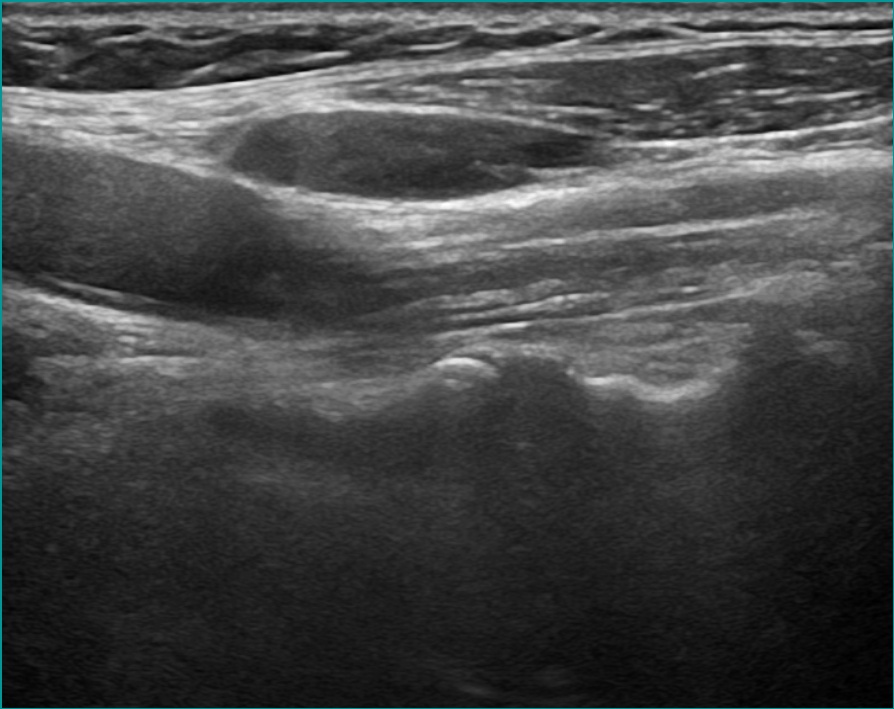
Thyroid and neck sonography.
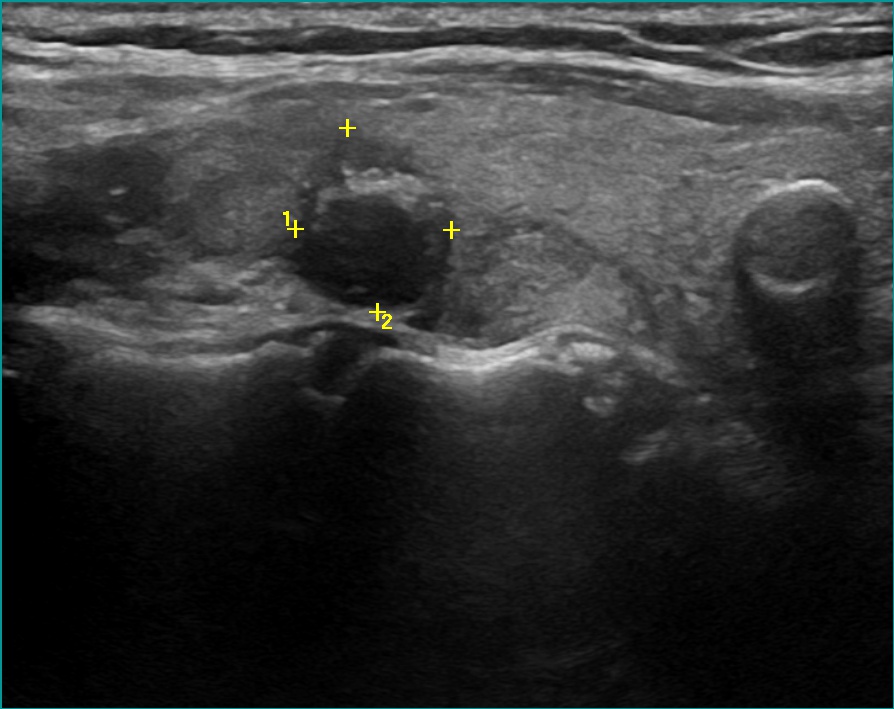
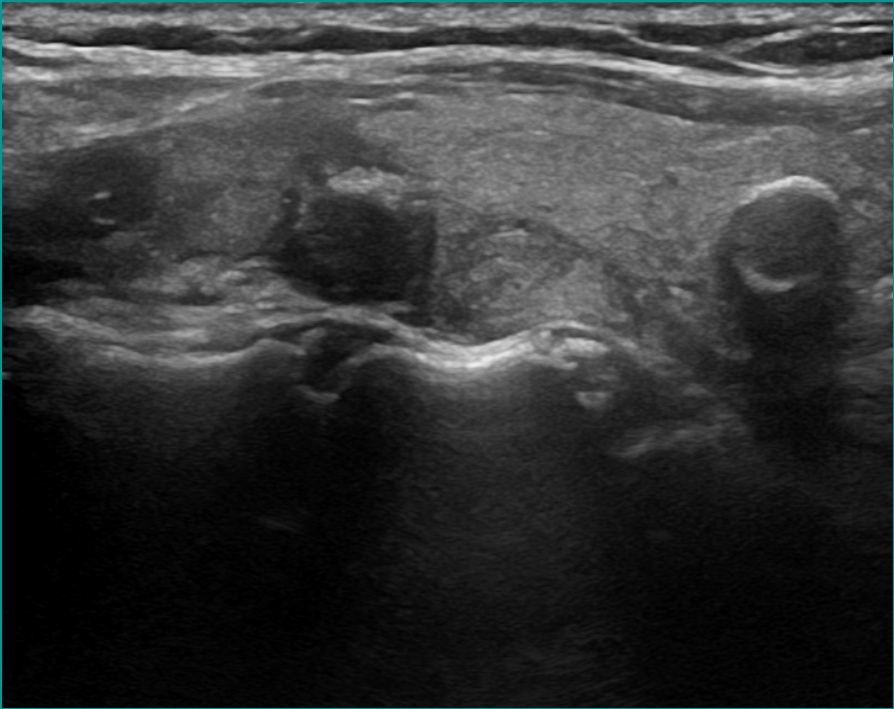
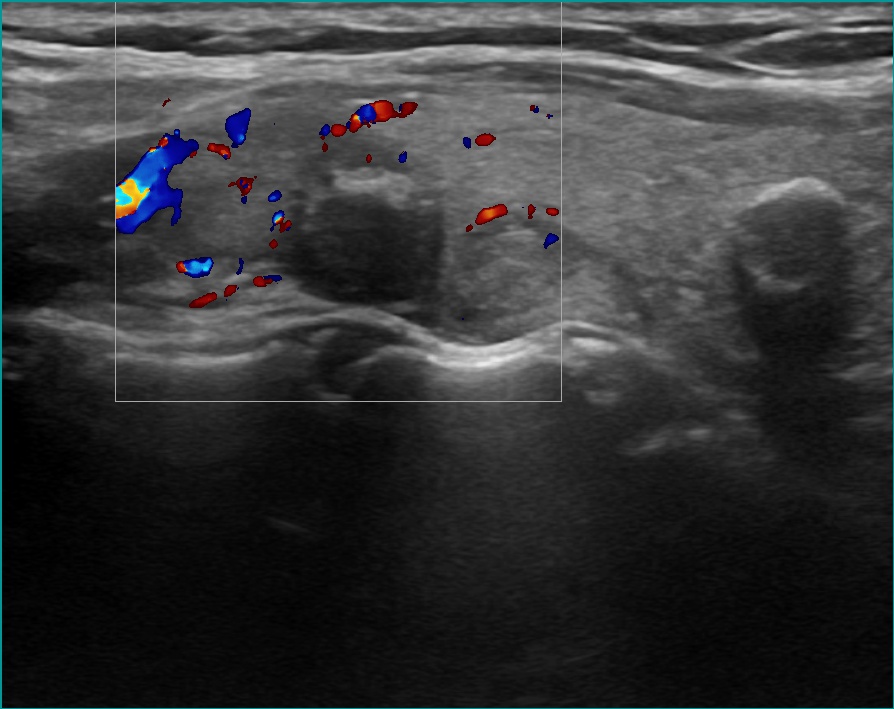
Grey-scale: images 1, 2 and 3. Colour flow Doppler: image 4. Transverse: images 2, 3 and 4. Calipers on image 2.
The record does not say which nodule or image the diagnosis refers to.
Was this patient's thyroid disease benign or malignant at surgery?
Malignant.